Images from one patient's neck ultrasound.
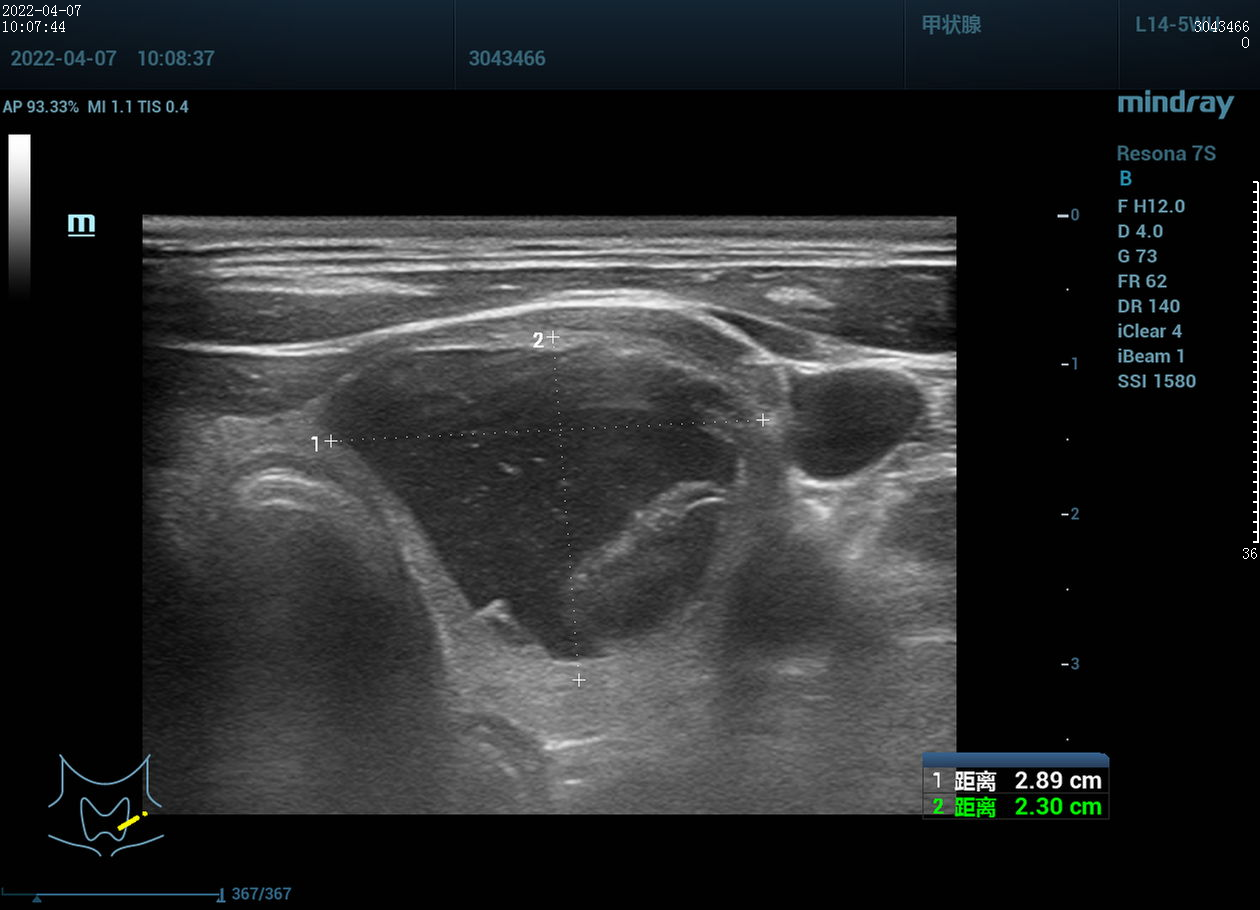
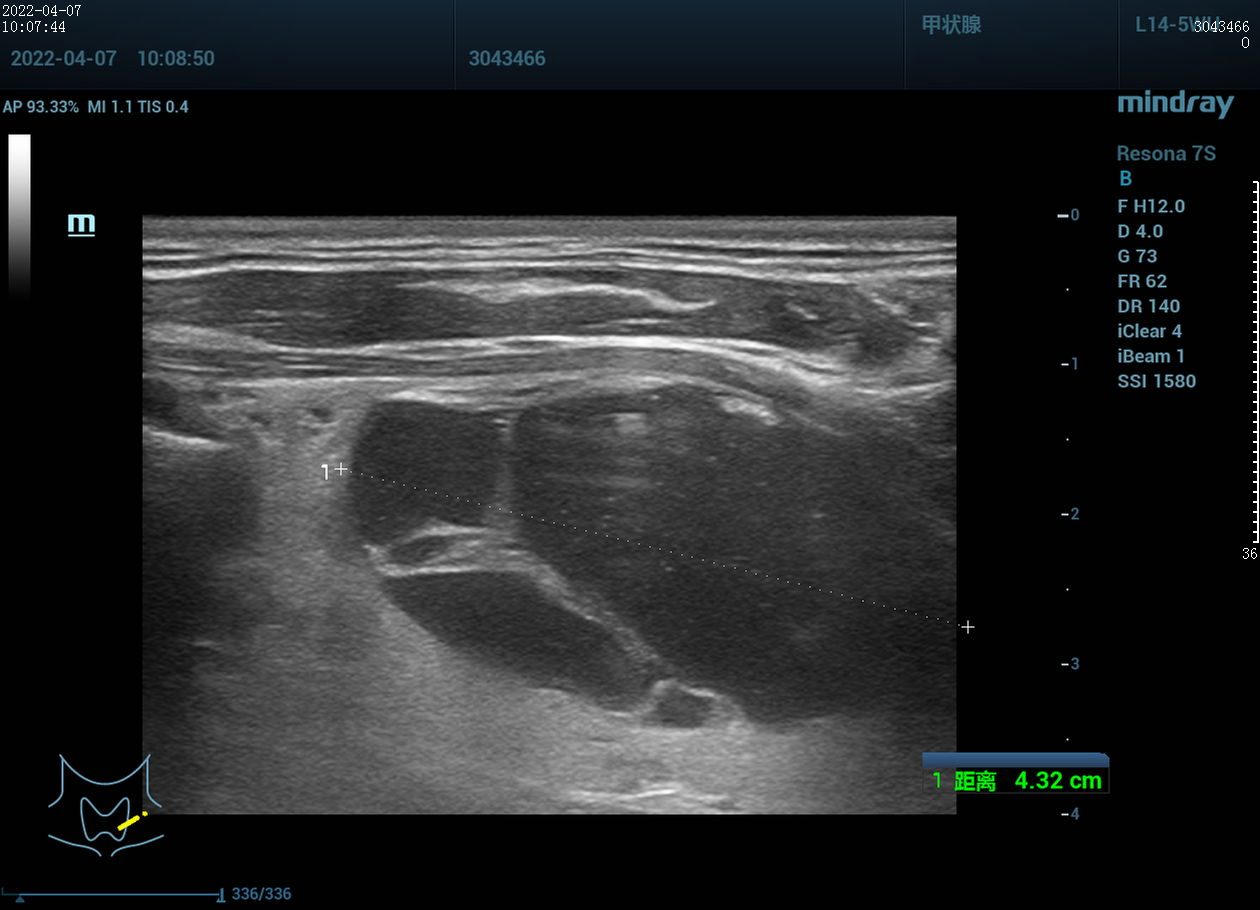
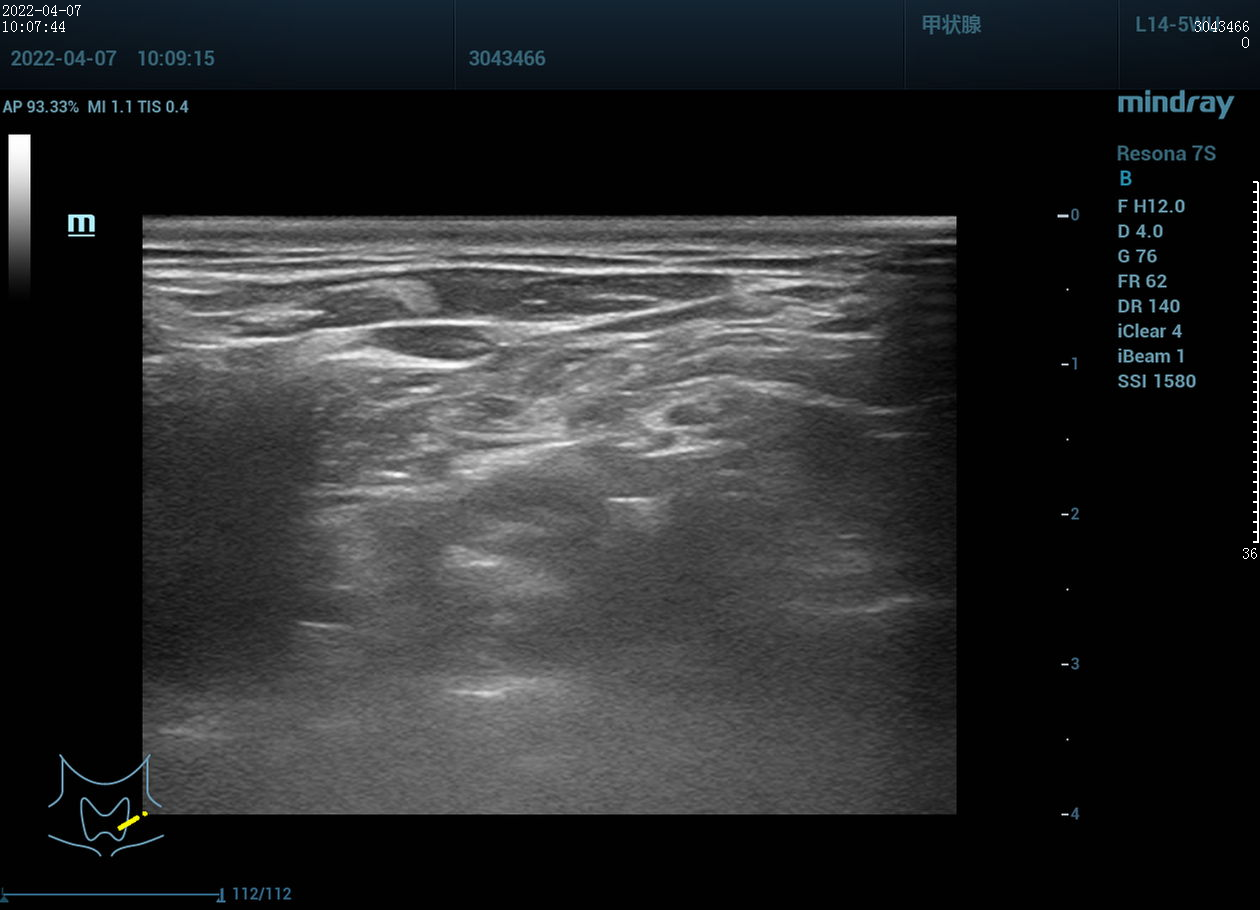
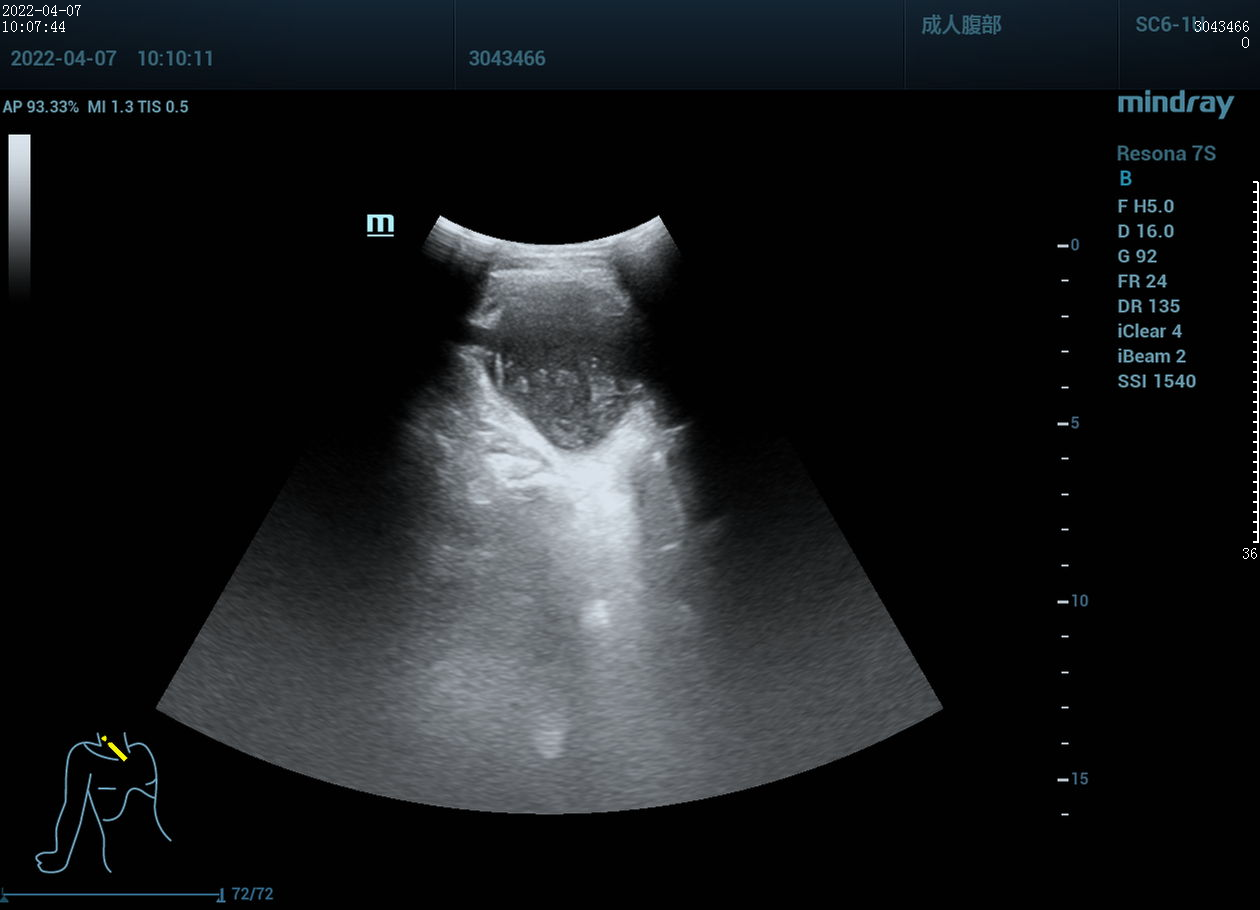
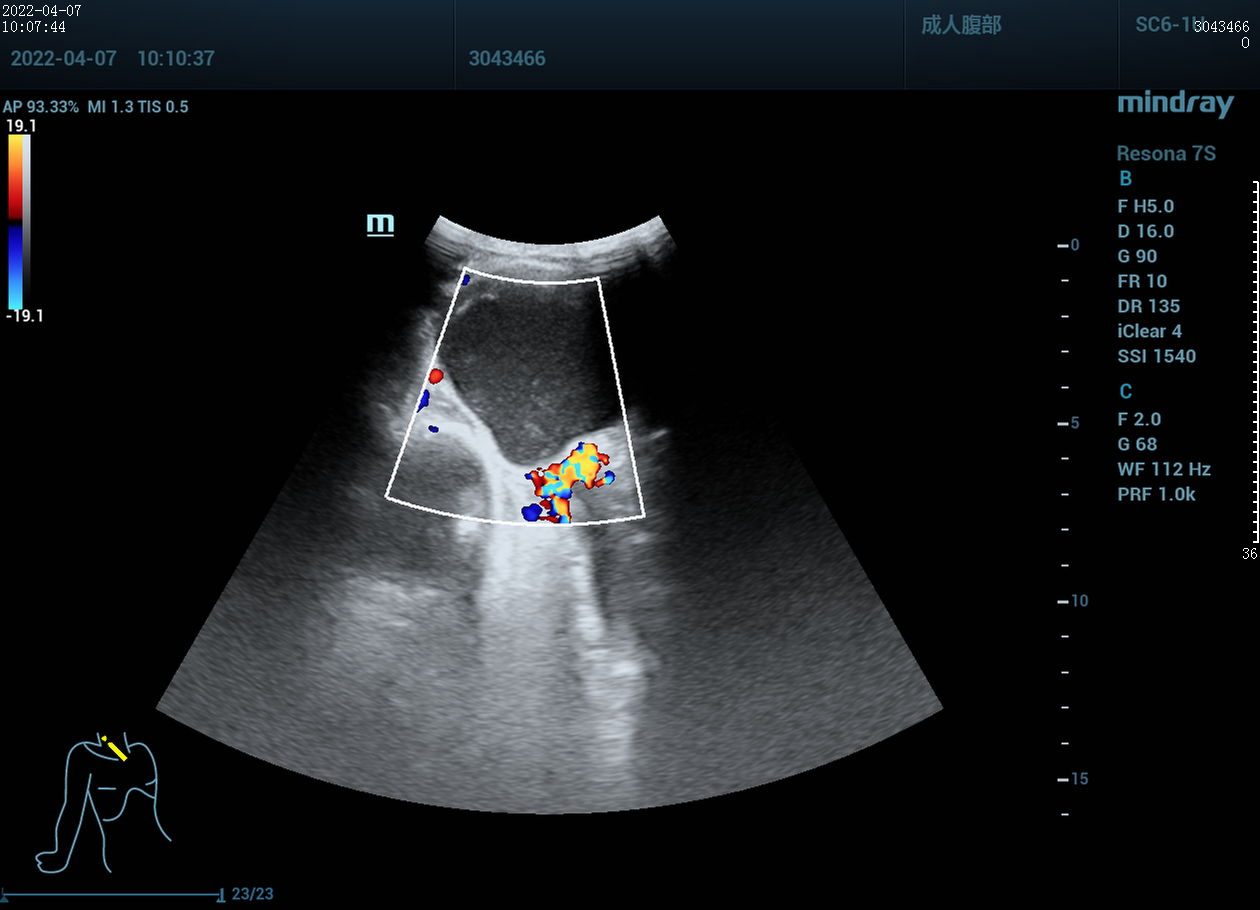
B-mode: images 1, 2, 3 and 4. Colour flow Doppler: image 5. Transverse: image 1. Calipers on images 1 and 2.
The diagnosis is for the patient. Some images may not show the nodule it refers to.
Histology (surgical specimen): benign.